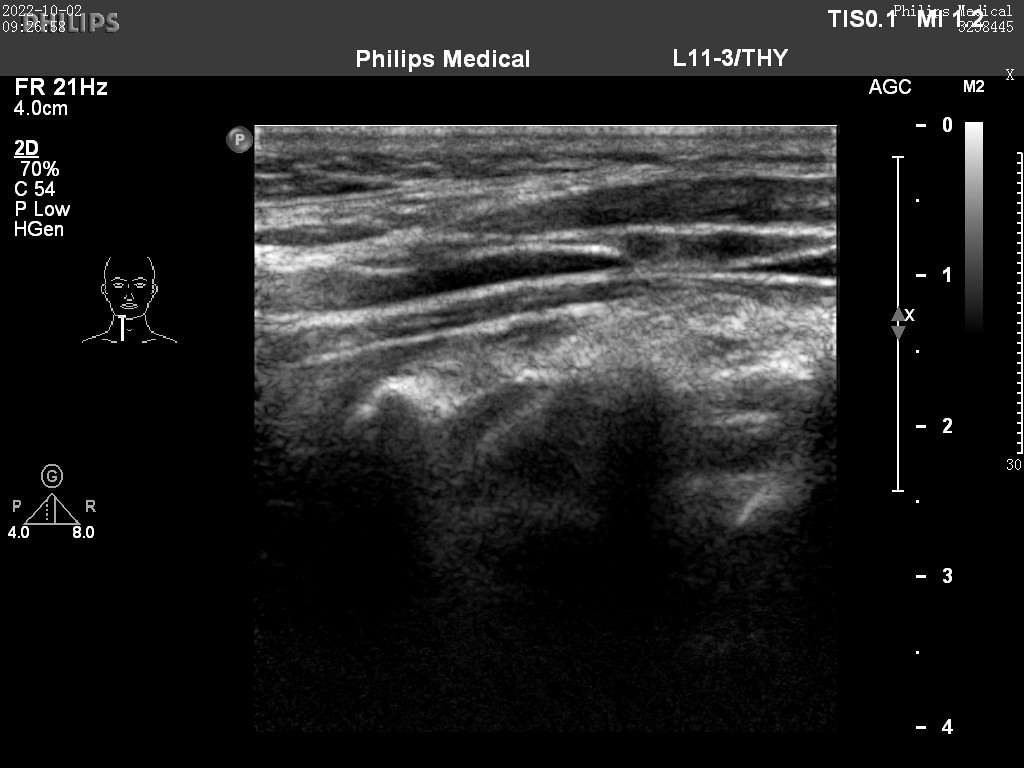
Thyroid ultrasound examination, with neck views.
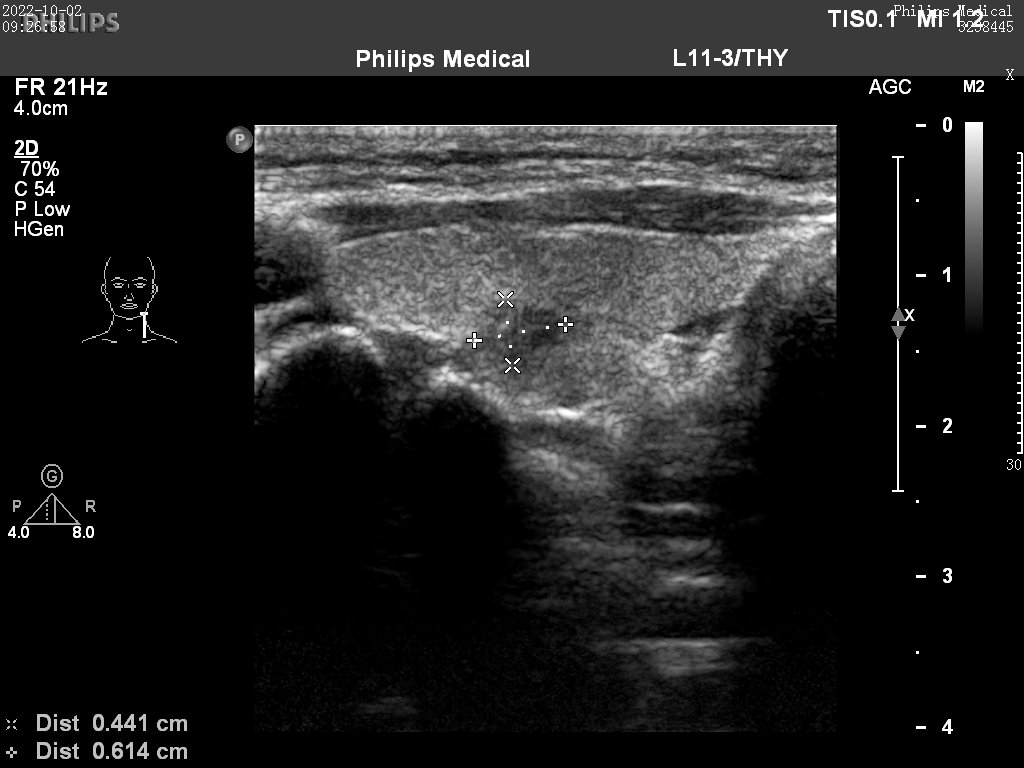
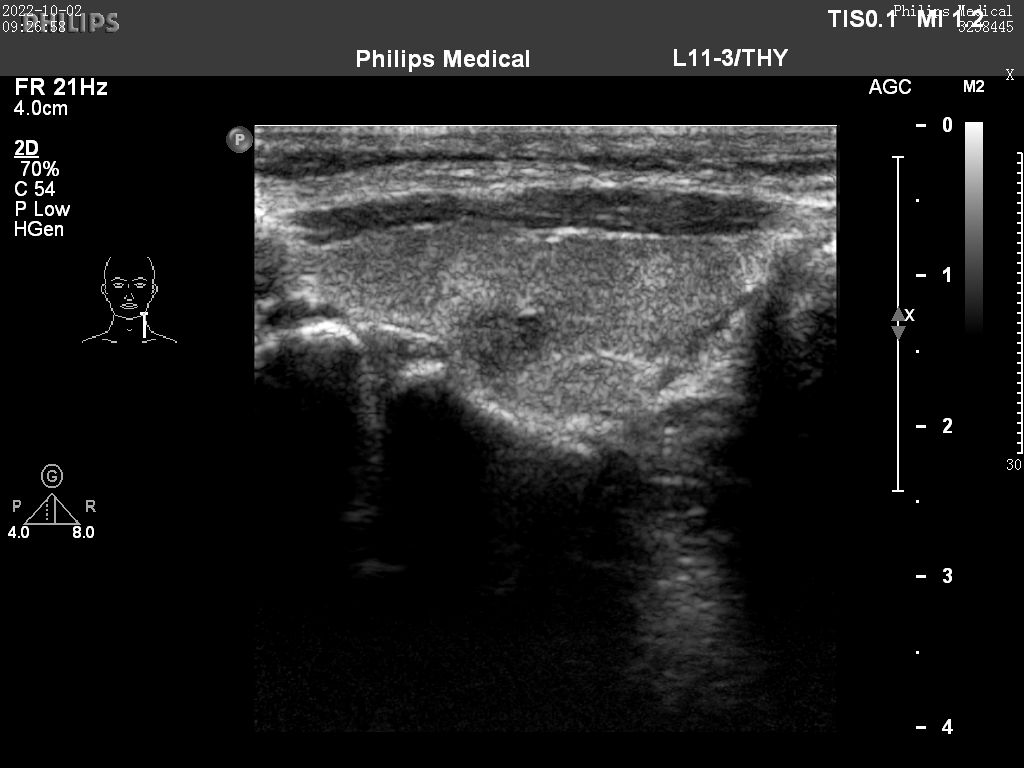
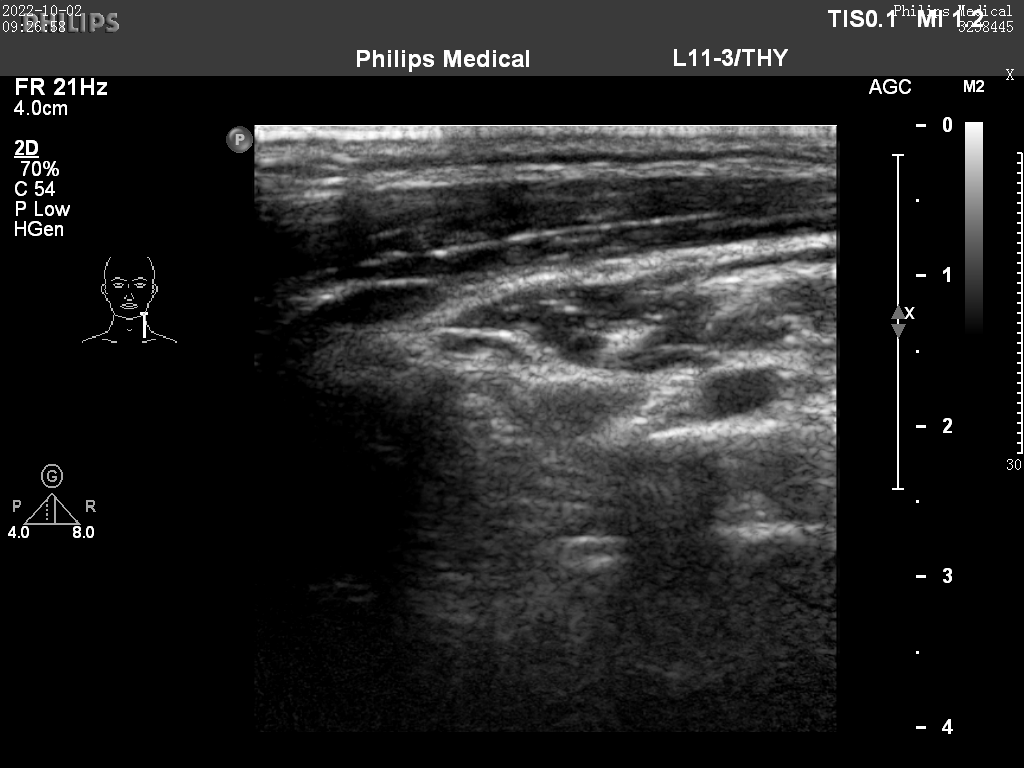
Grey-scale: all images. Calipers are placed on image 2.
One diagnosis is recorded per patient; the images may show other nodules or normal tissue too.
Histology (surgical specimen): malignant.